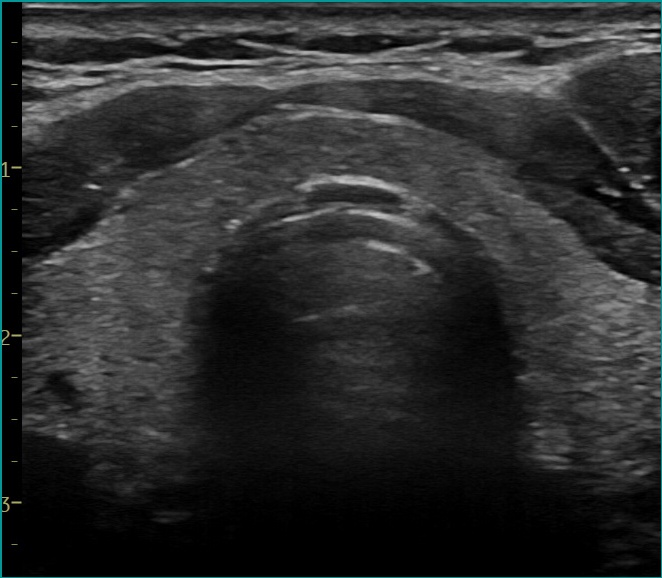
Thyroid ultrasound examination.
Image 1: Grey-scale, transverse.
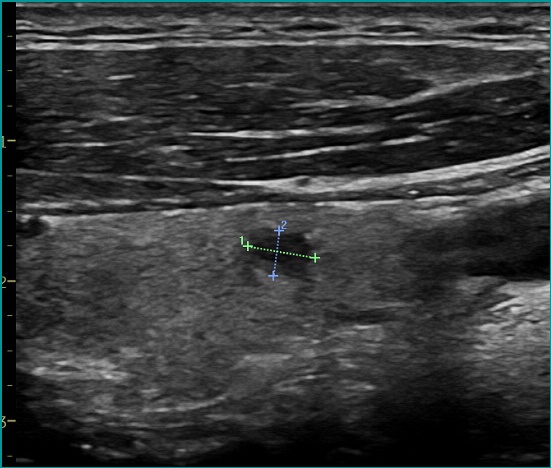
Image 2: Grey-scale, longitudinal, calipers placed.
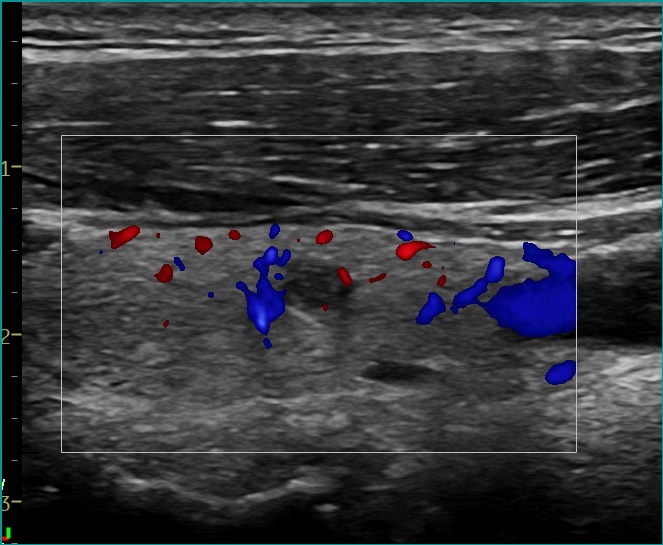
Image 3: Colour flow Doppler, longitudinal.
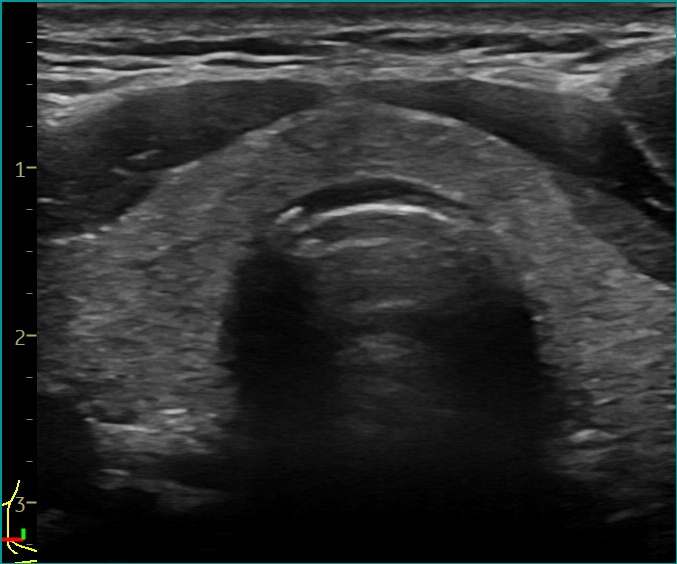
Image 4: Grey-scale, transverse.
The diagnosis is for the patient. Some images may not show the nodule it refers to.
The patient had thyroid surgery, and histology showed benign disease.